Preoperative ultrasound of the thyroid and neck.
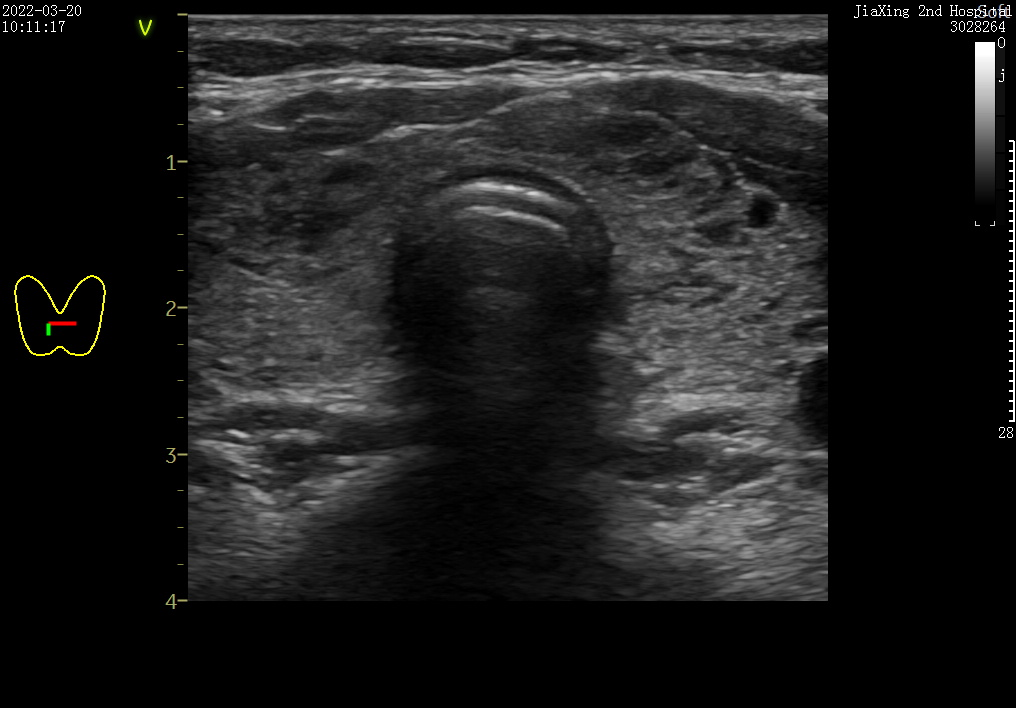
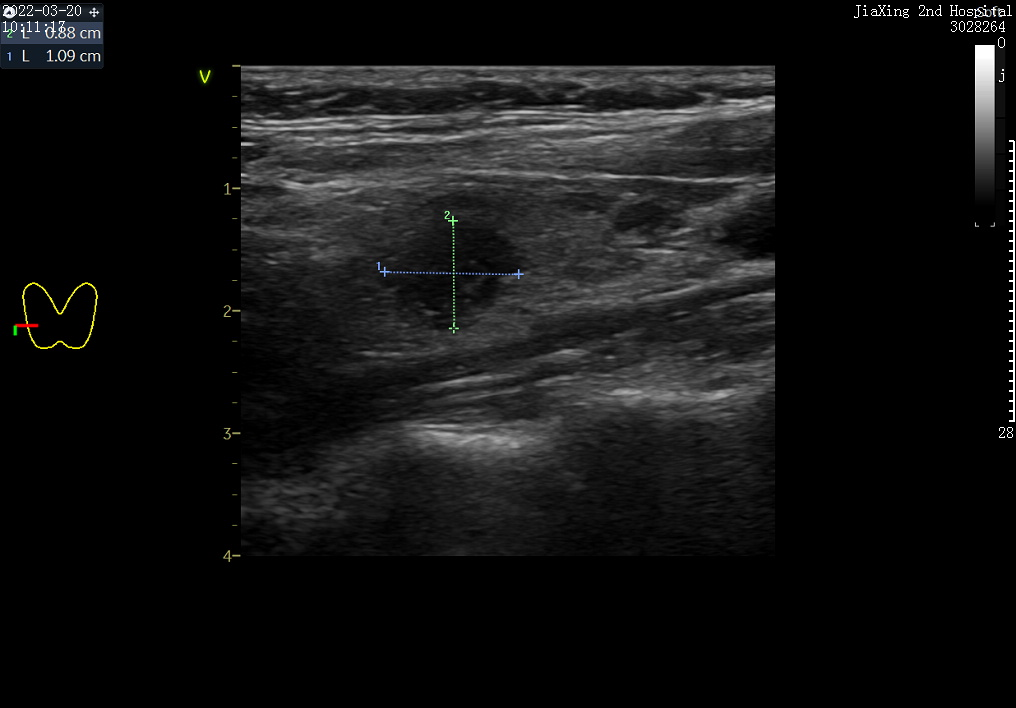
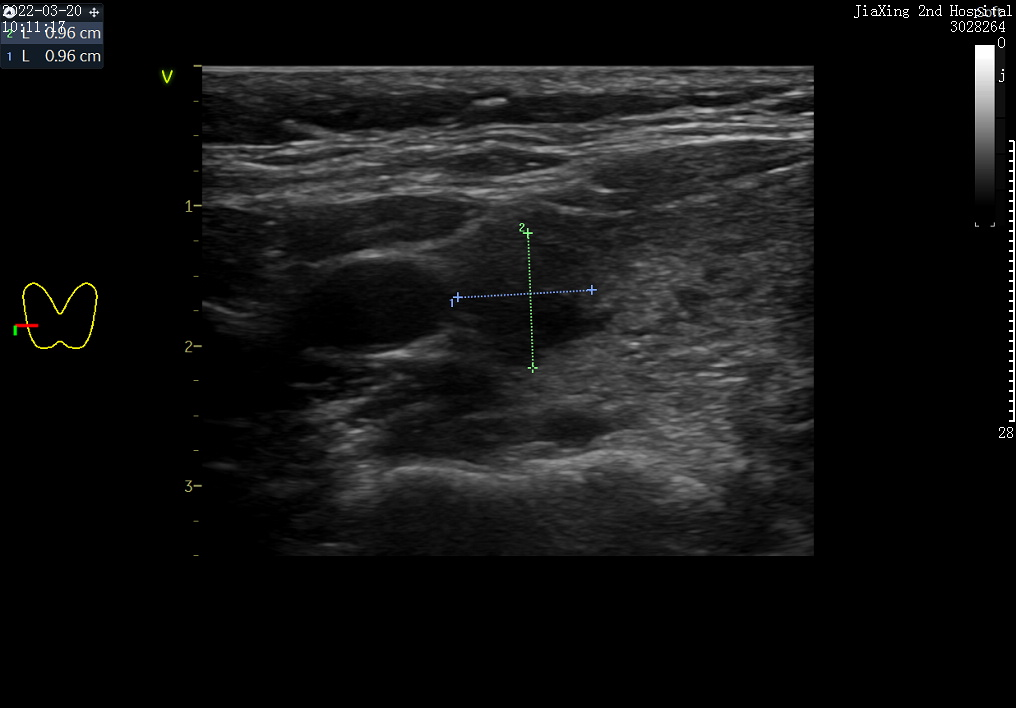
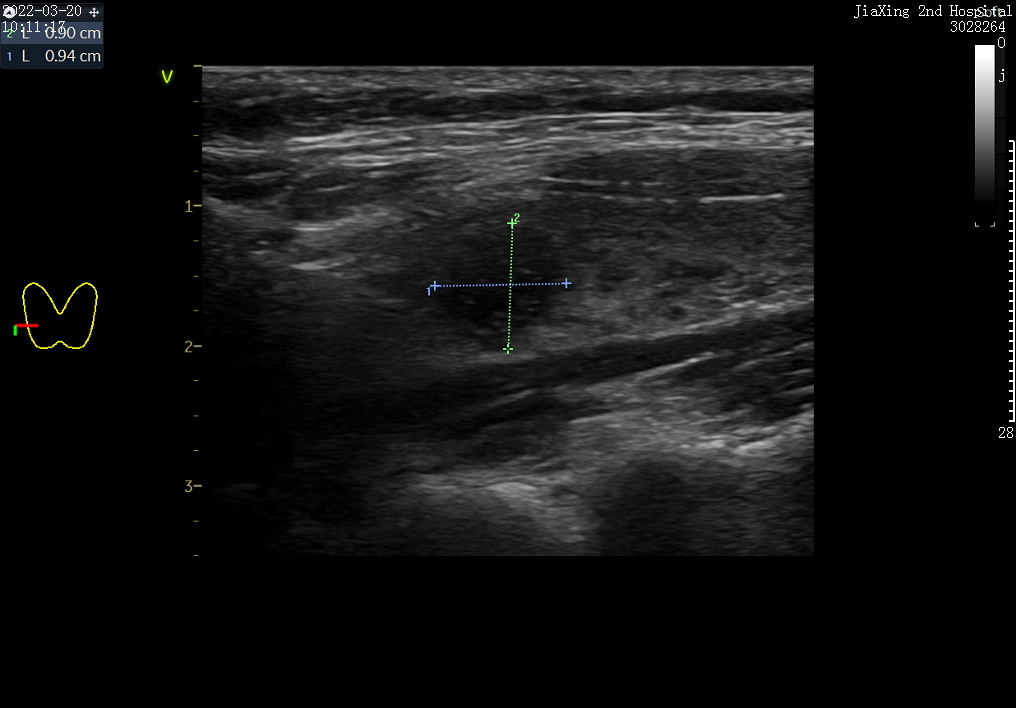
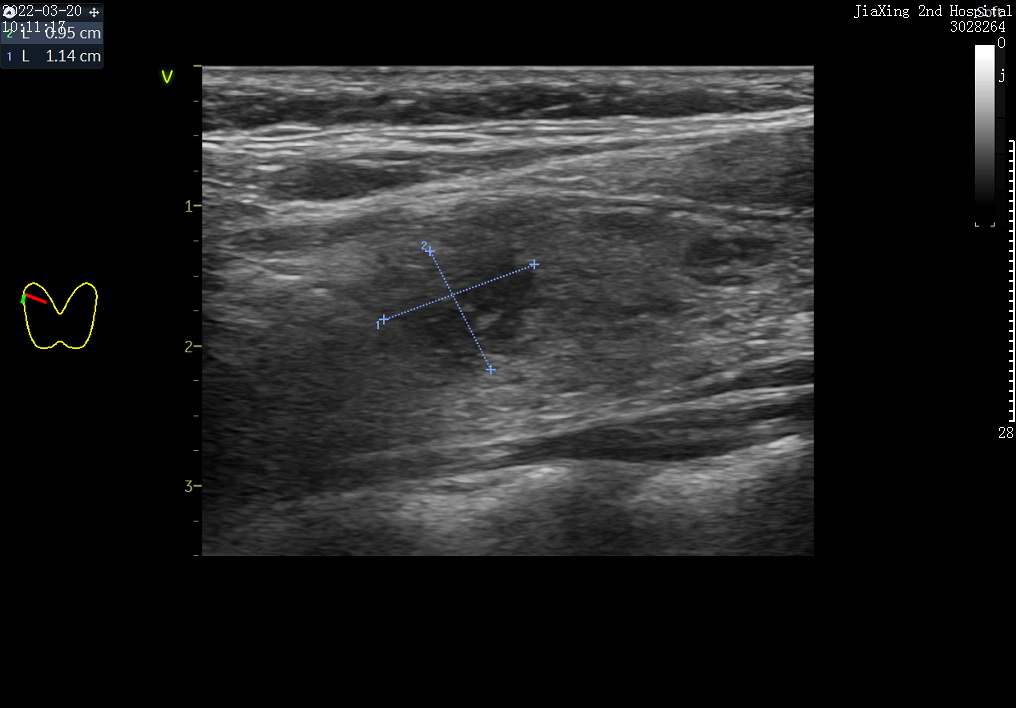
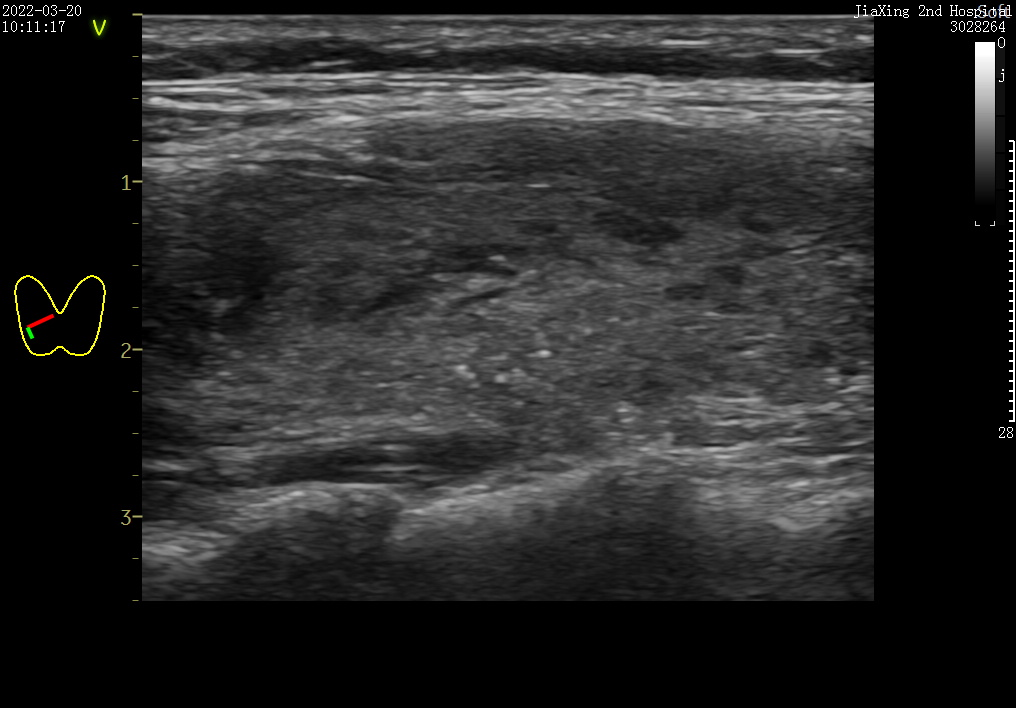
B-mode: all images. Transverse: images 1 and 3. Calipers on images 2, 3, 4 and 5.
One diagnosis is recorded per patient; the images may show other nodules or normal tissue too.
The patient had thyroid surgery, and histology showed a malignant tumour.